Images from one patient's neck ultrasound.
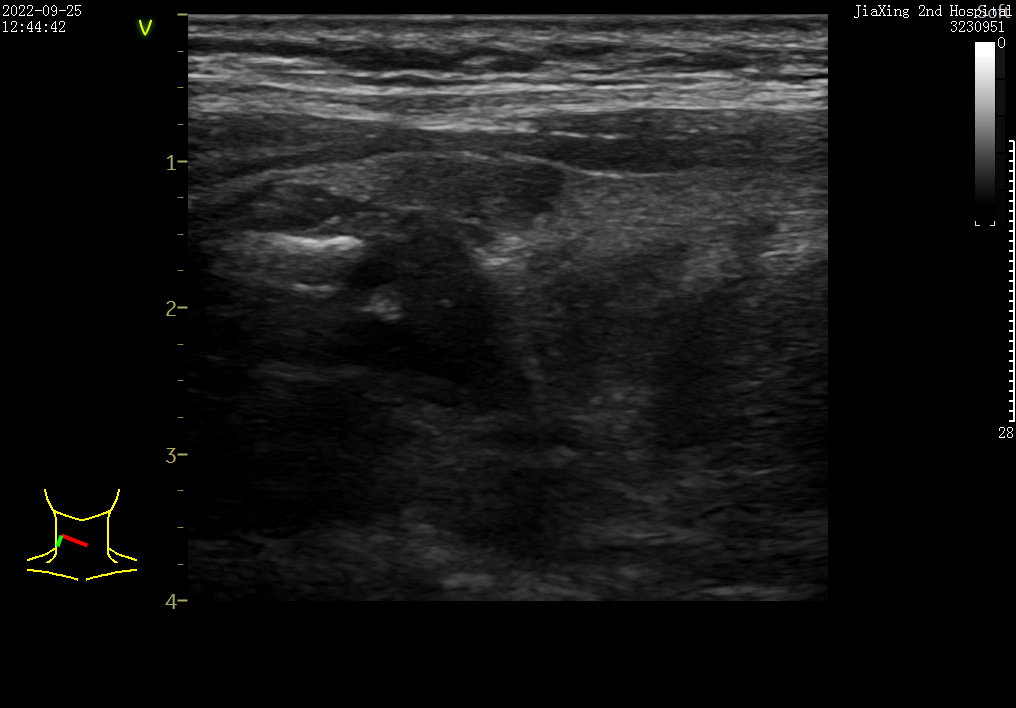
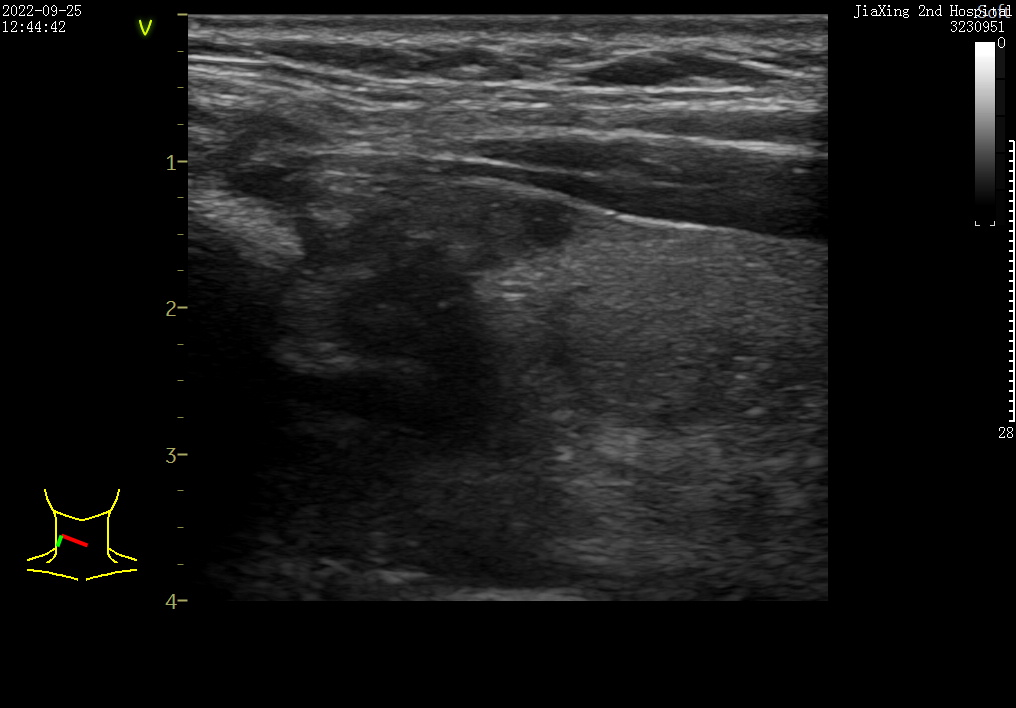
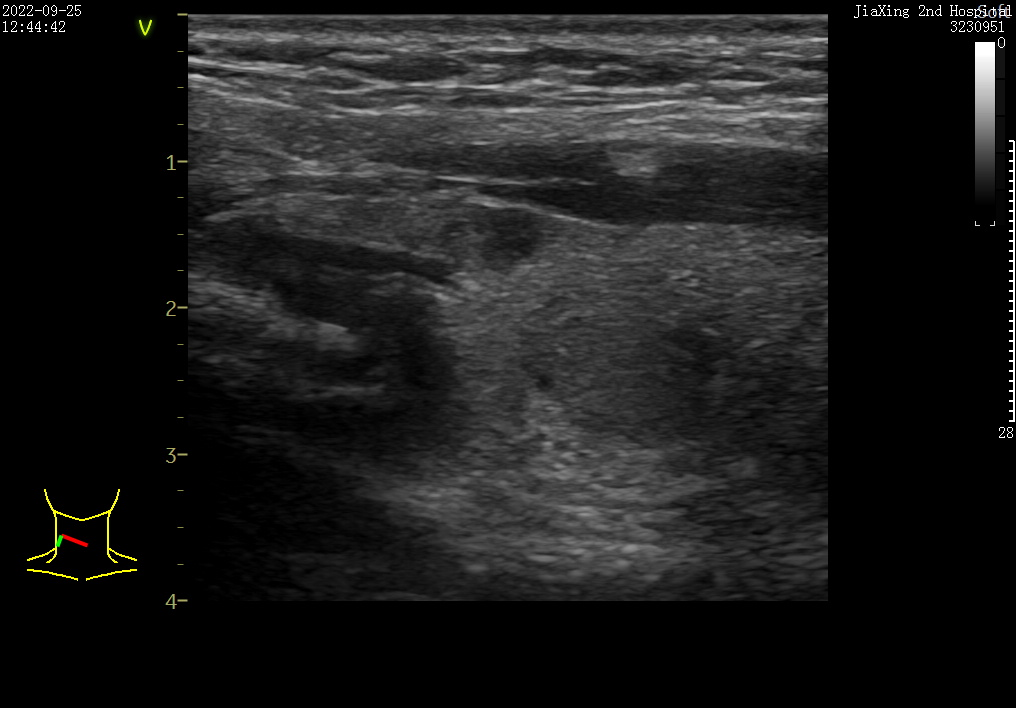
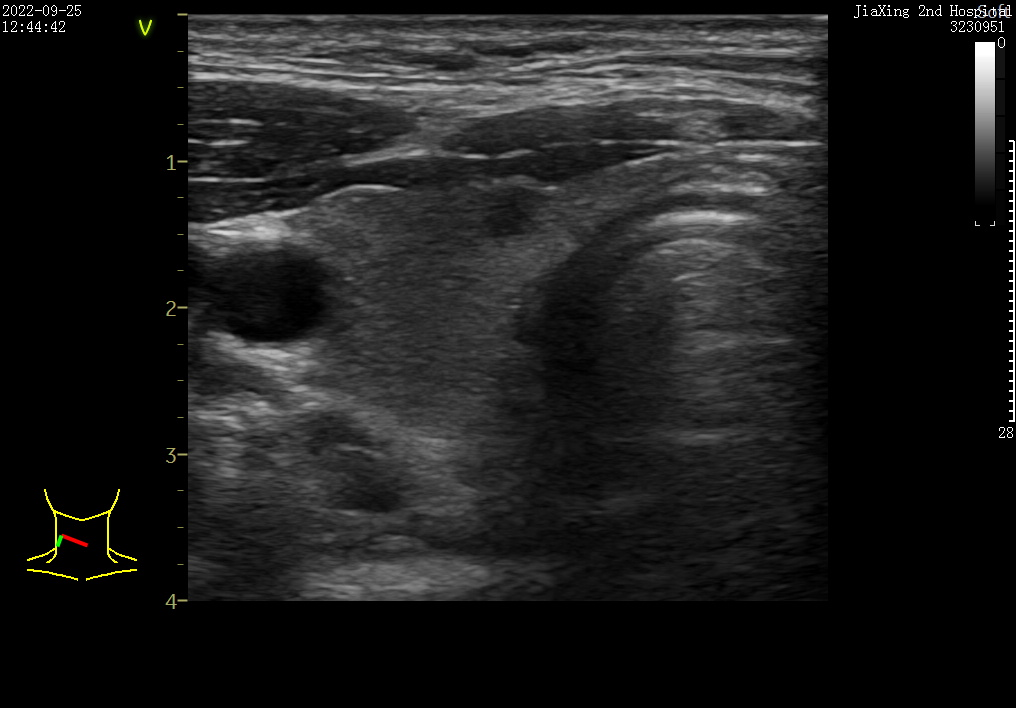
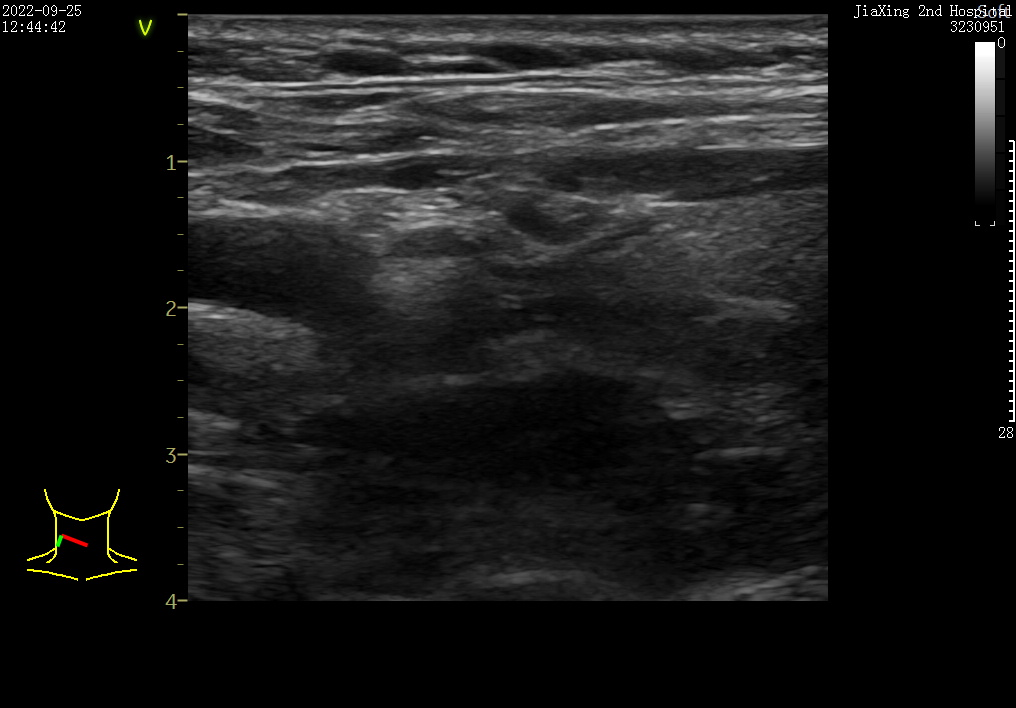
B-mode: all images. Transverse: image 4. No calipers are shown.
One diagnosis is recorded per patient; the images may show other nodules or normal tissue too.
Pathology outcome: benign.